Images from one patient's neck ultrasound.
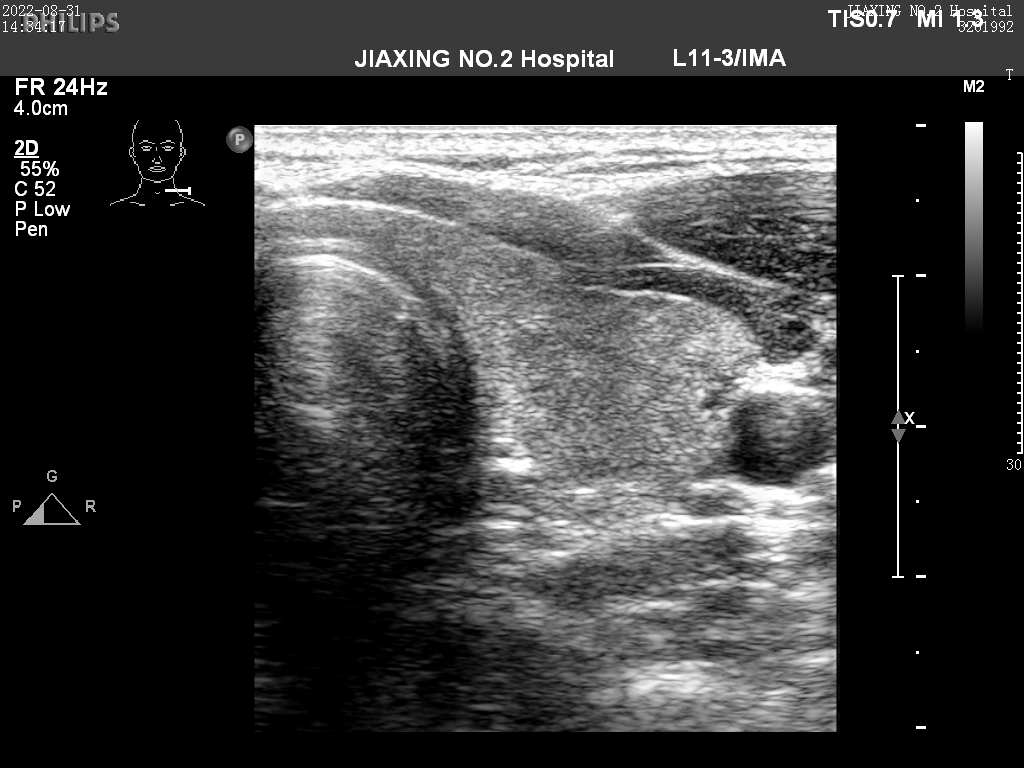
Image 1: Grey-scale, transverse.
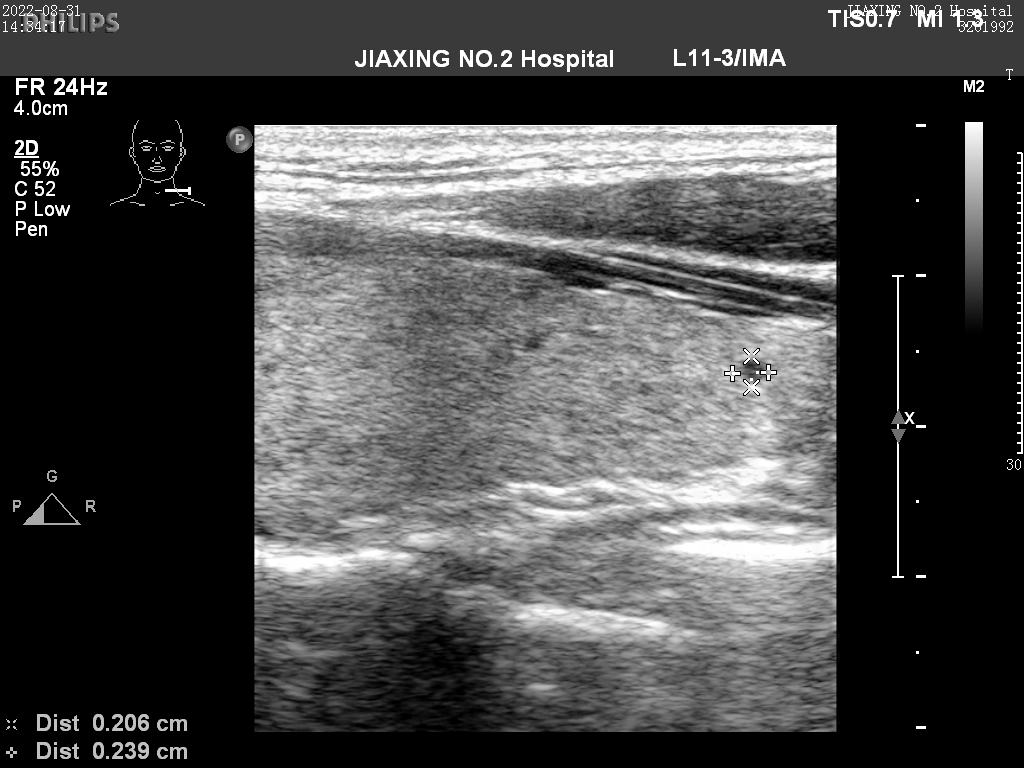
Image 2: Grey-scale, with calipers.
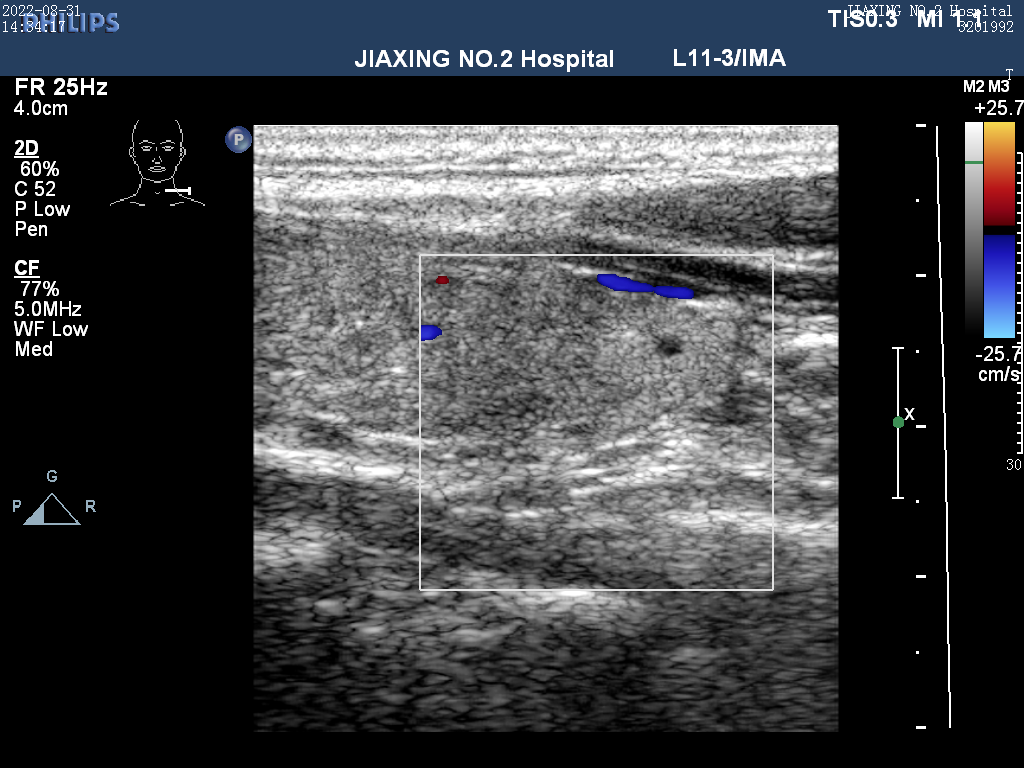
Image 3: Colour Doppler.
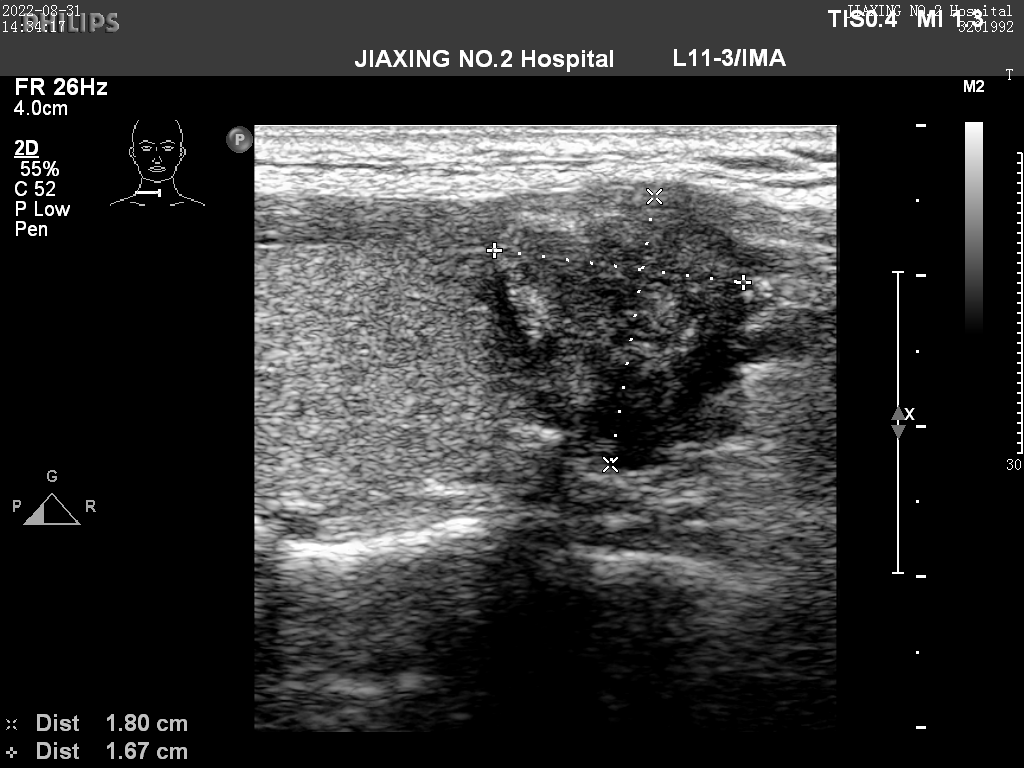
Image 4: Grey-scale, with calipers.
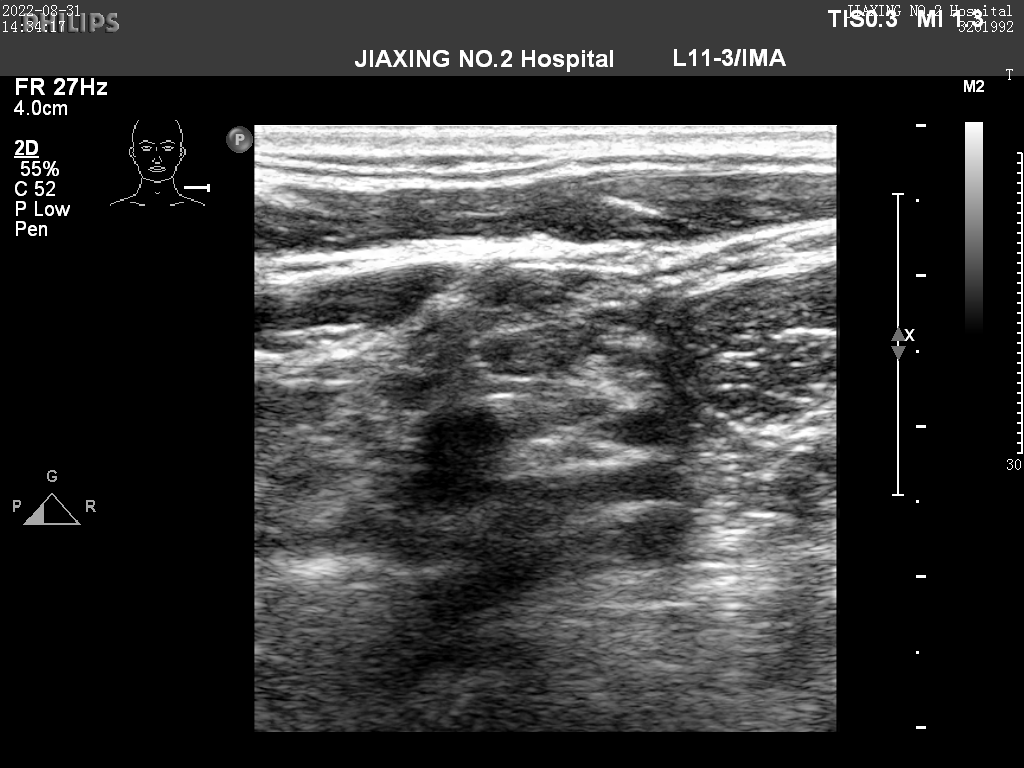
Image 5: Grey-scale.
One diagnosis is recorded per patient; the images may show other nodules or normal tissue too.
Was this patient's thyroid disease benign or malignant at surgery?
Pathology after thyroid surgery: malignant.